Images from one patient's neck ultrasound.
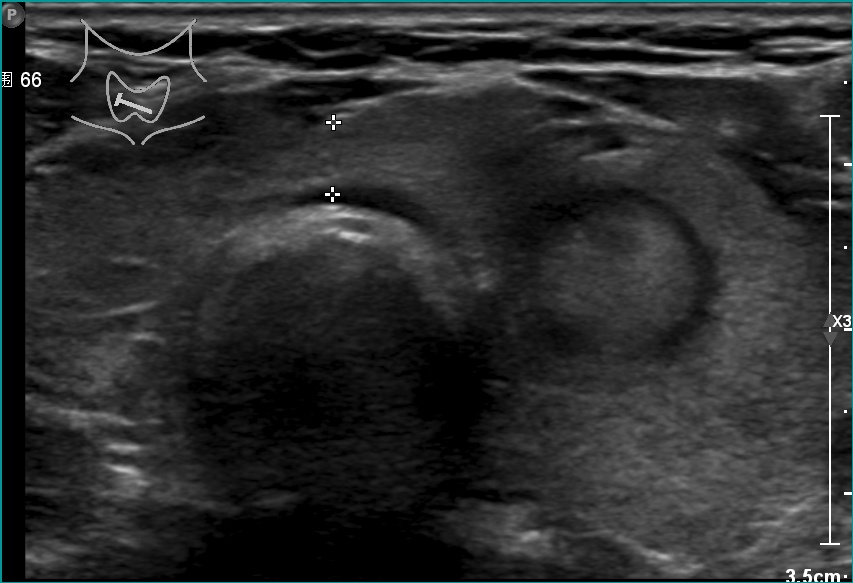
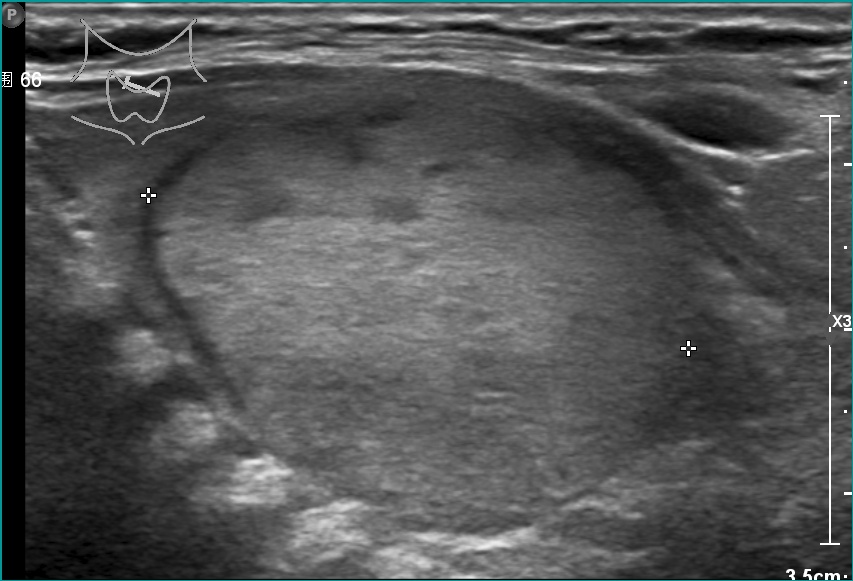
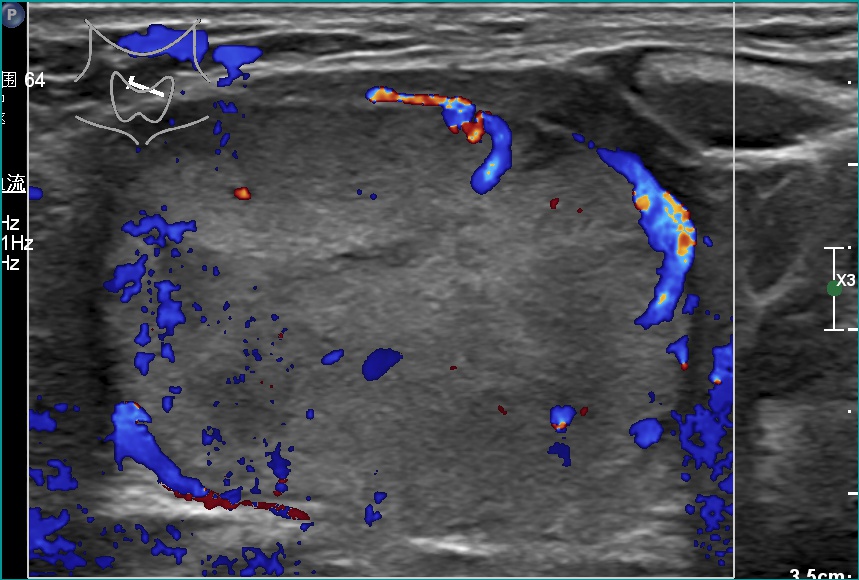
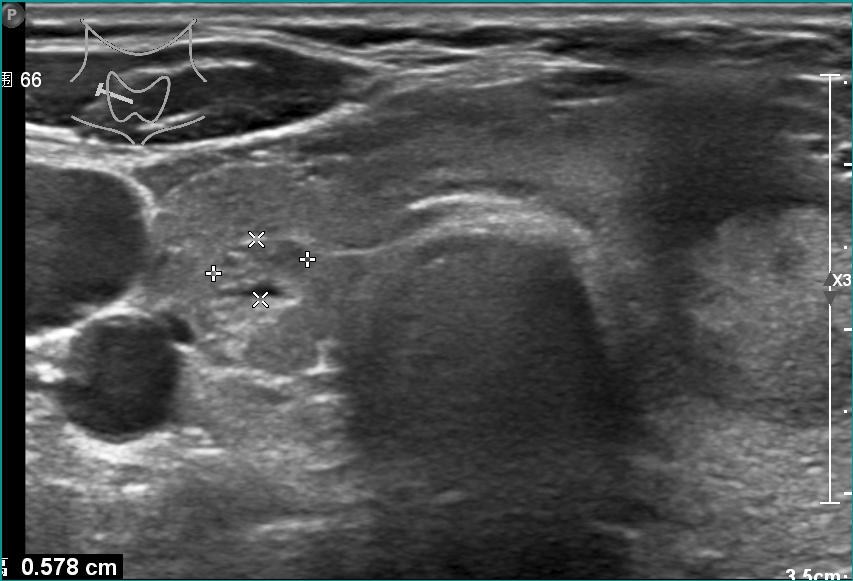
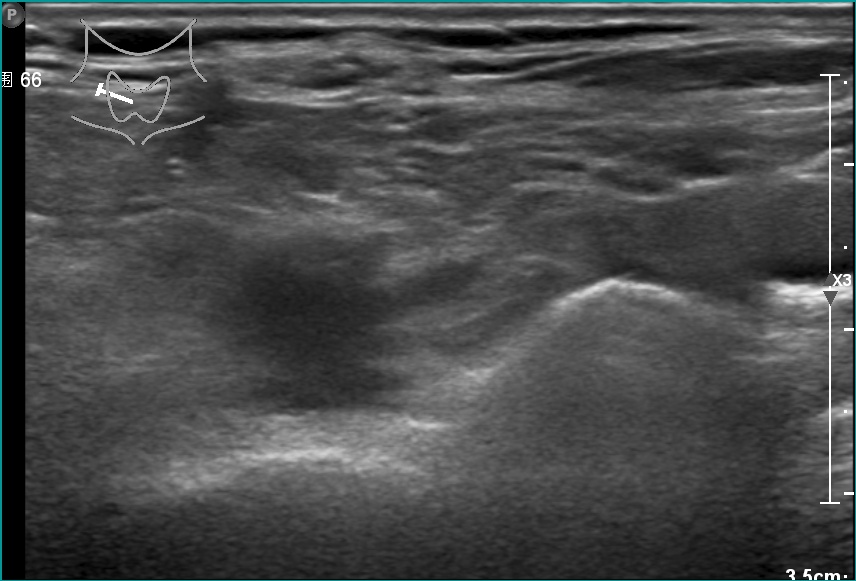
Grey-scale: images 1, 2, 4 and 5. Colour flow Doppler: image 3. Transverse: images 1 and 4. Calipers on images 1, 2 and 4.
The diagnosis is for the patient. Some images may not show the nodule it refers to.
The thyroid tissue removed at surgery was malignant on histology.